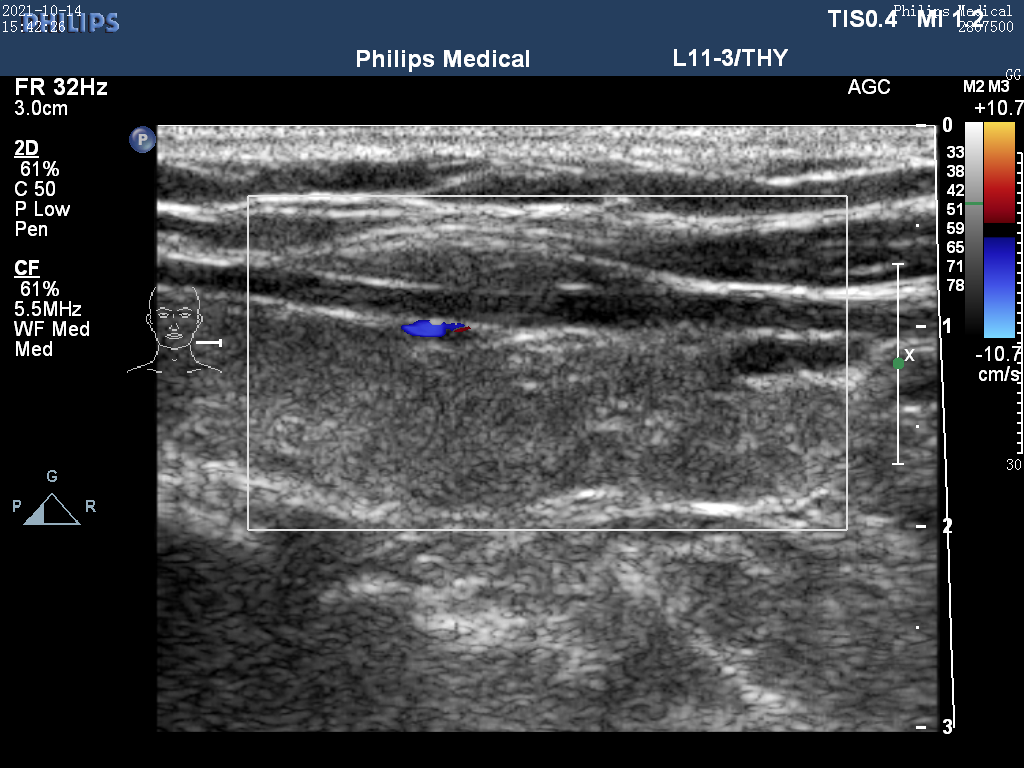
Thyroid sonography.
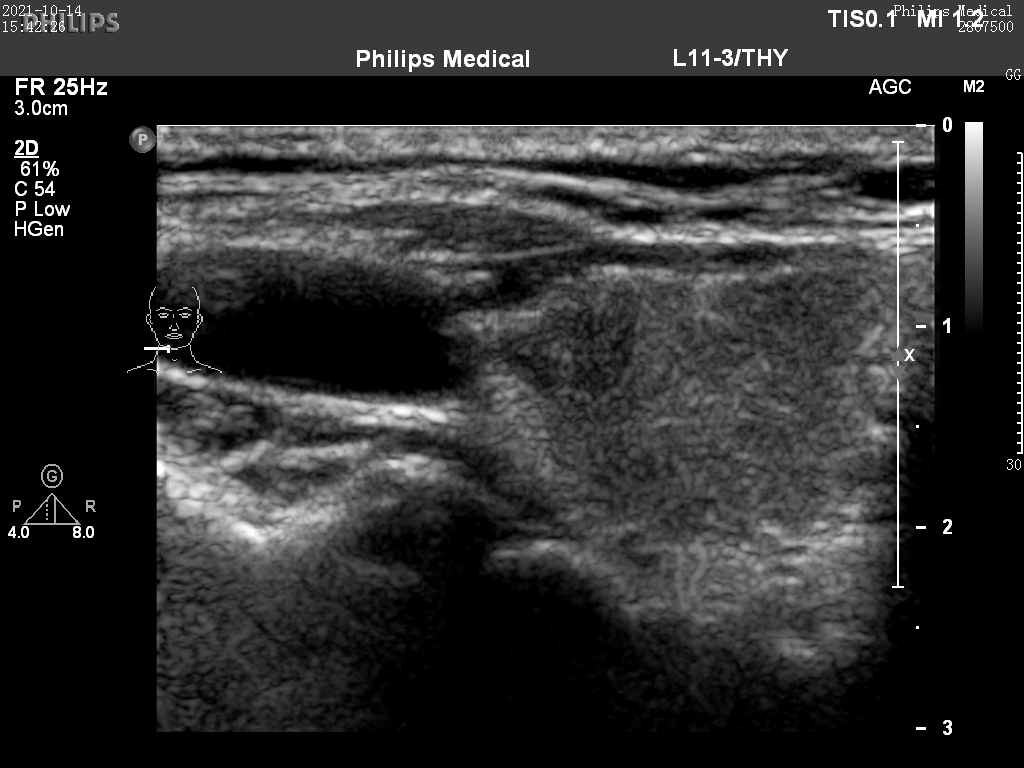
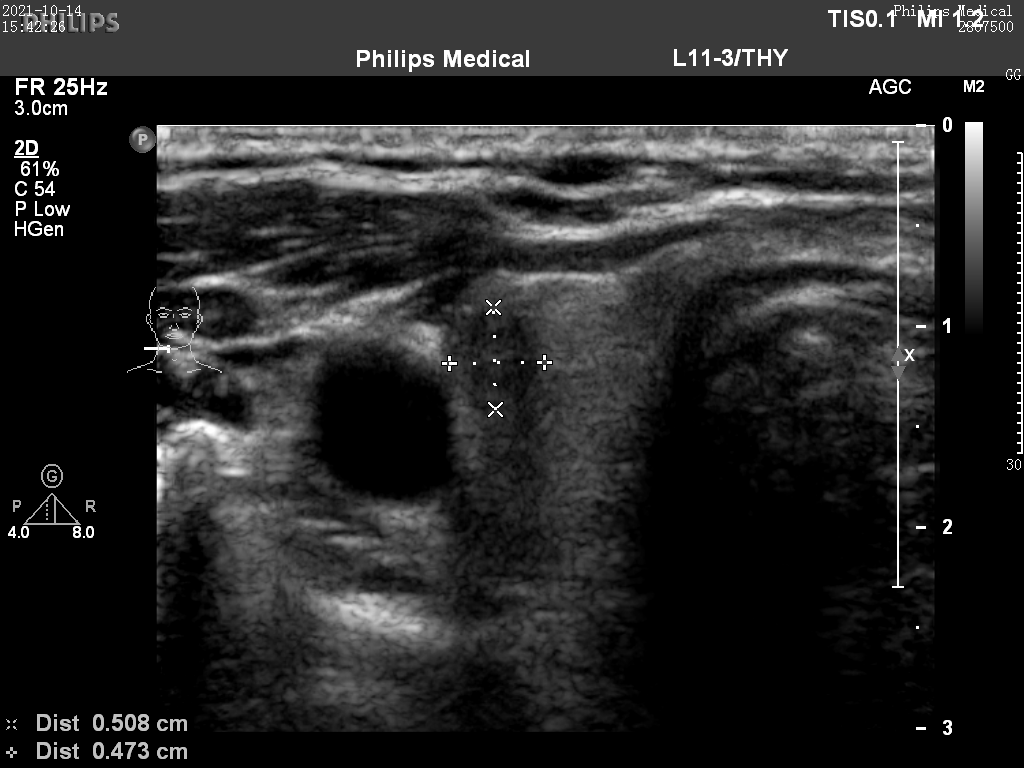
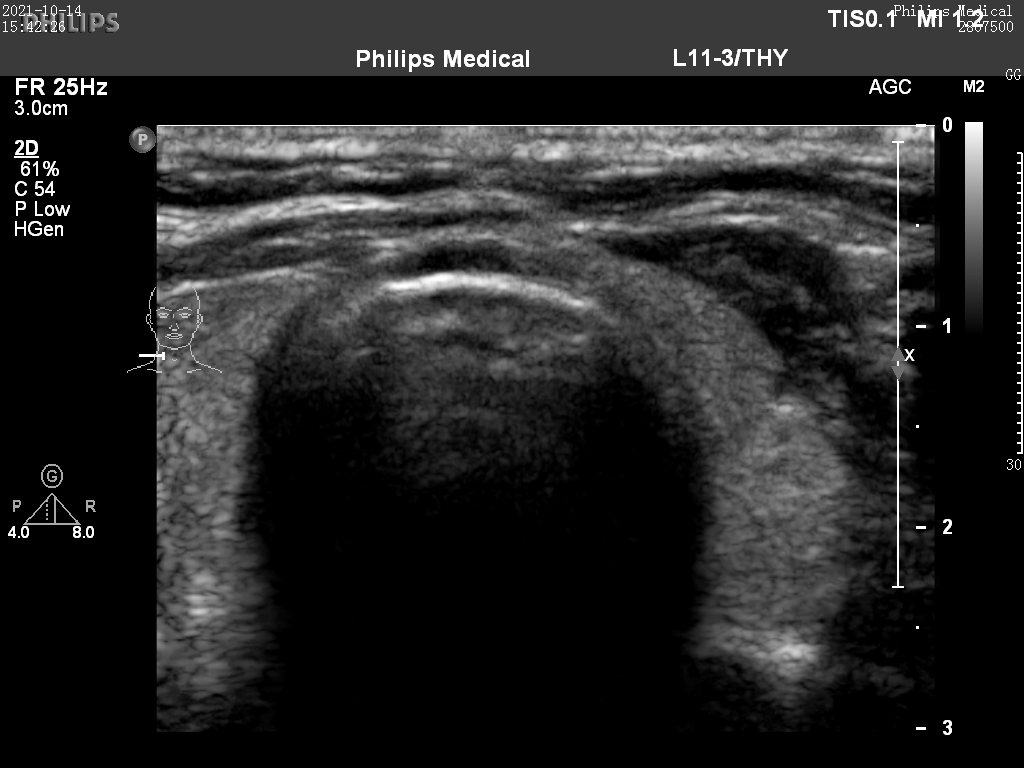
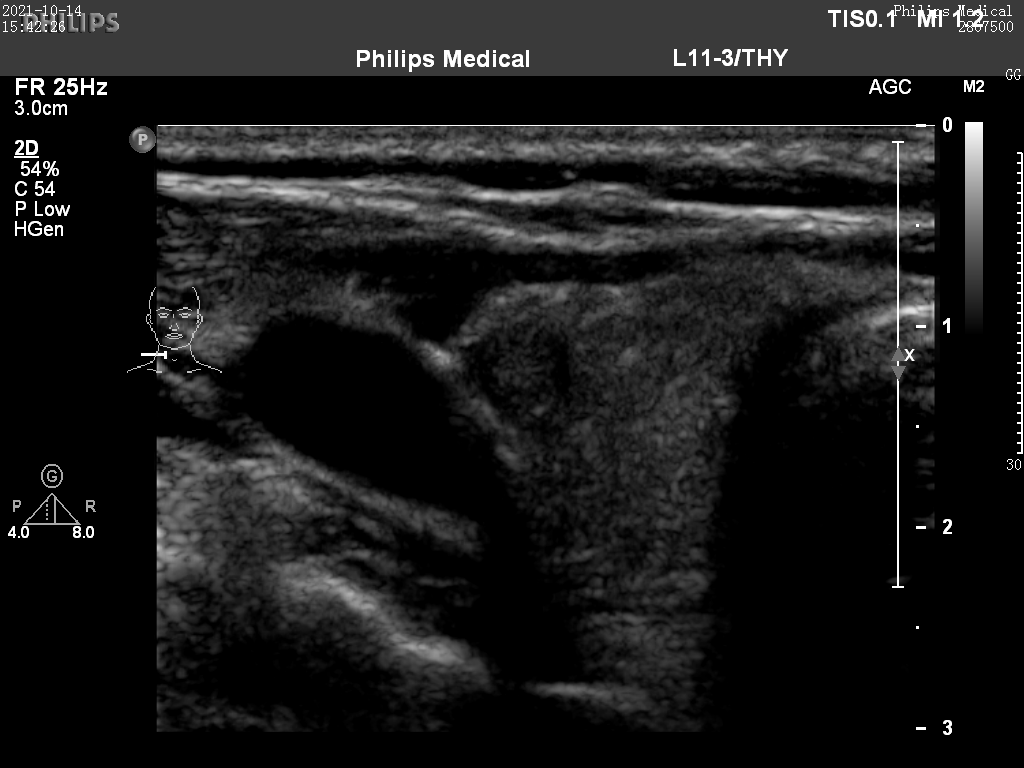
B-mode: images 2, 3, 4 and 5. Colour Doppler: image 1. Transverse: images 3 and 4. Calipers on image 3.
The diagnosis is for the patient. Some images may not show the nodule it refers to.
Postoperative pathology: malignant.